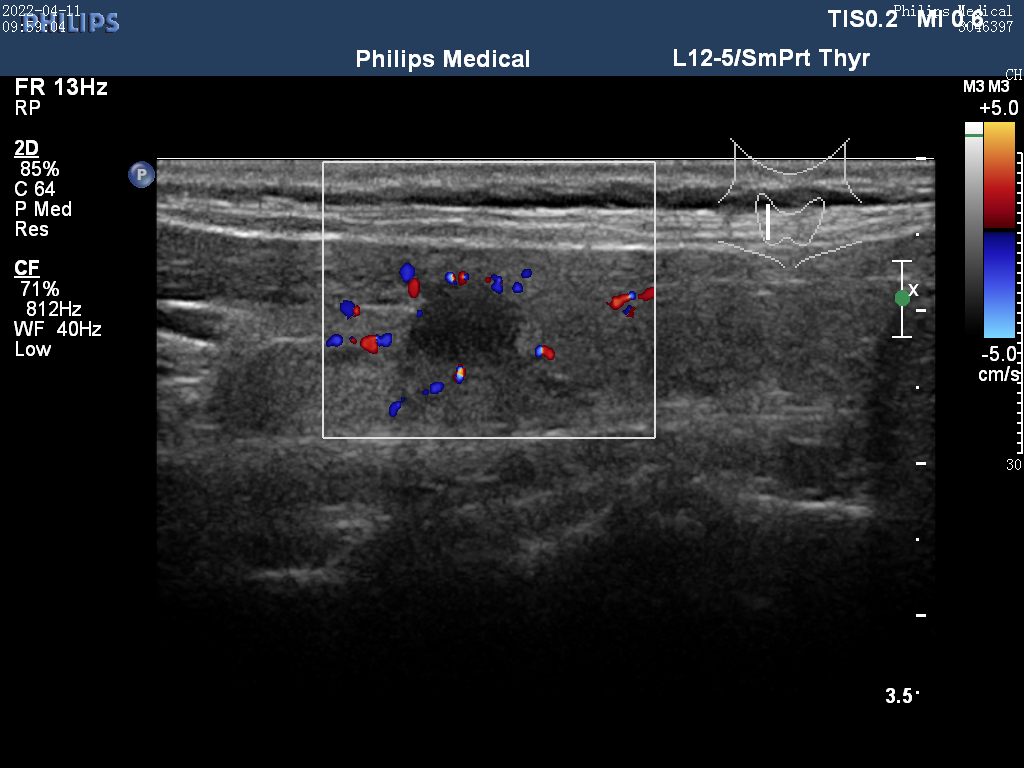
Thyroid sonography.
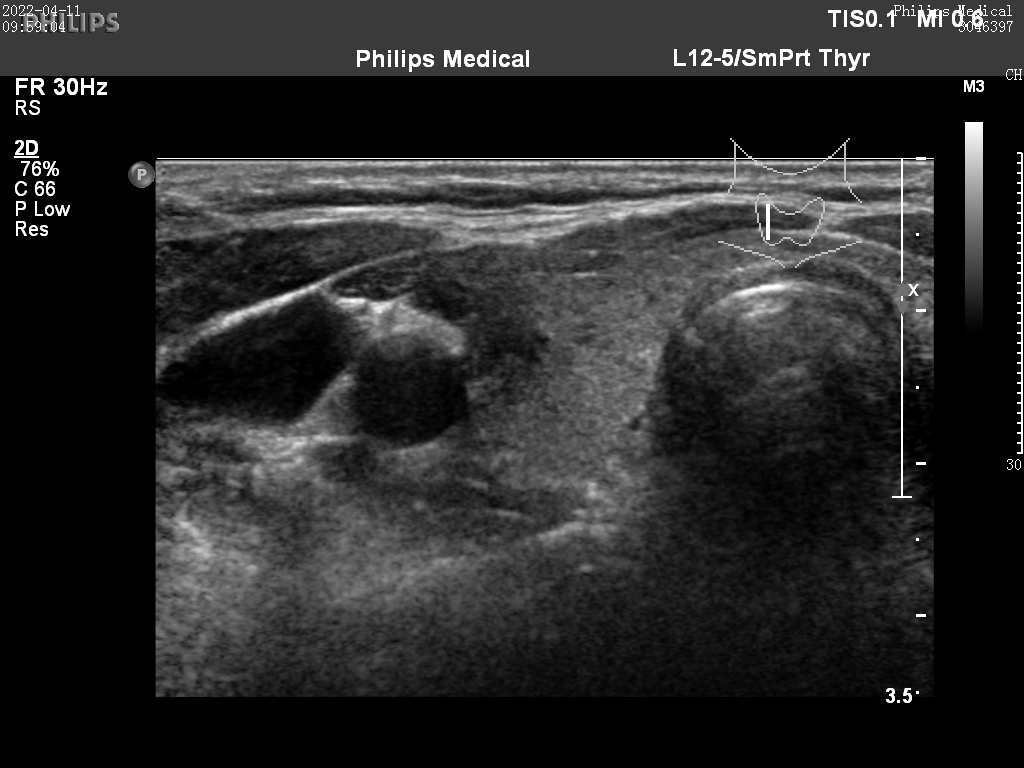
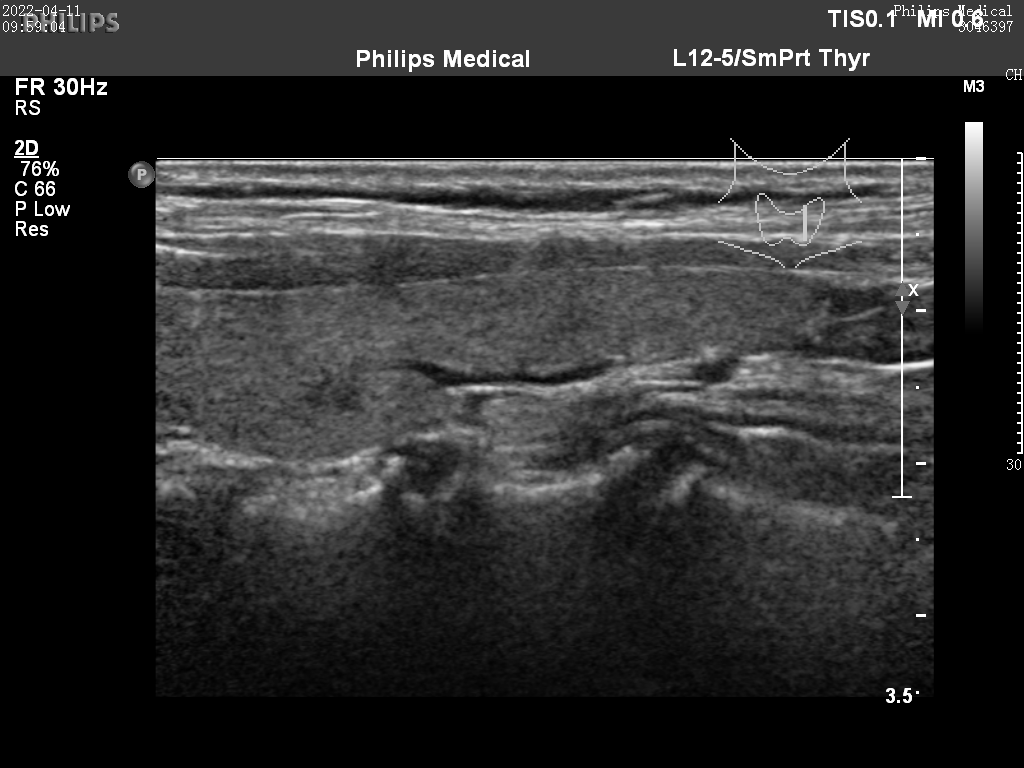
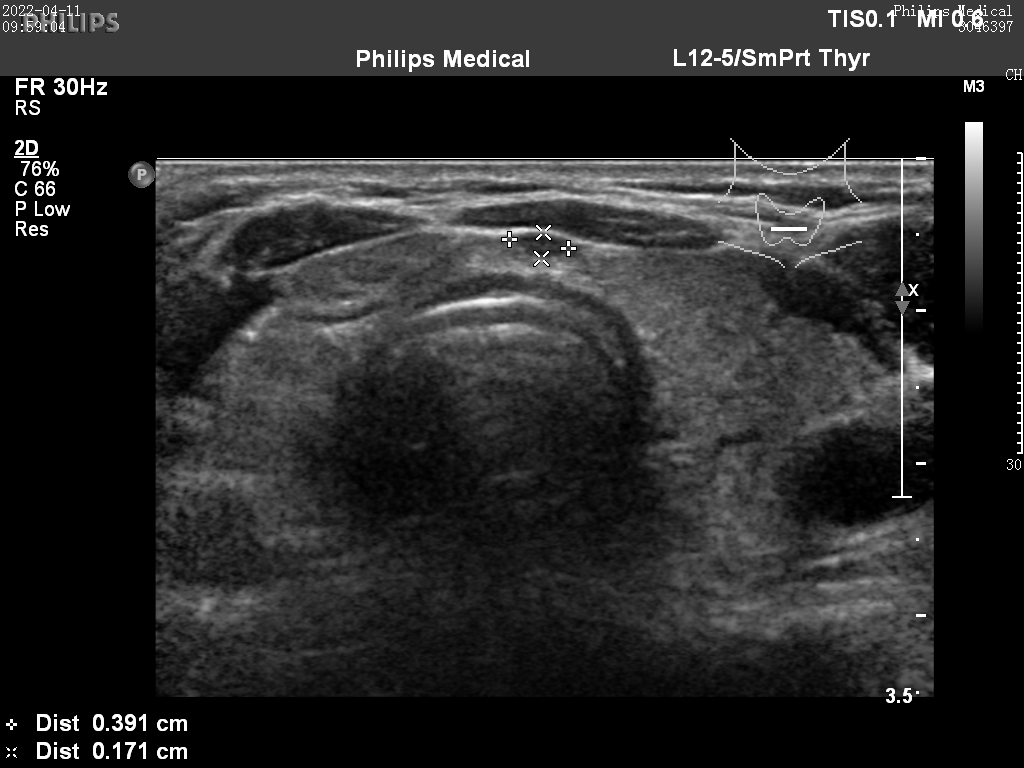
Grey-scale: images 2, 3 and 4. Colour flow Doppler: image 1. Transverse: image 4. Longitudinal: images 1 and 3. Calipers are placed on image 4.
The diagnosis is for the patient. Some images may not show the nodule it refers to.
The thyroid tissue removed at surgery was malignant on histology.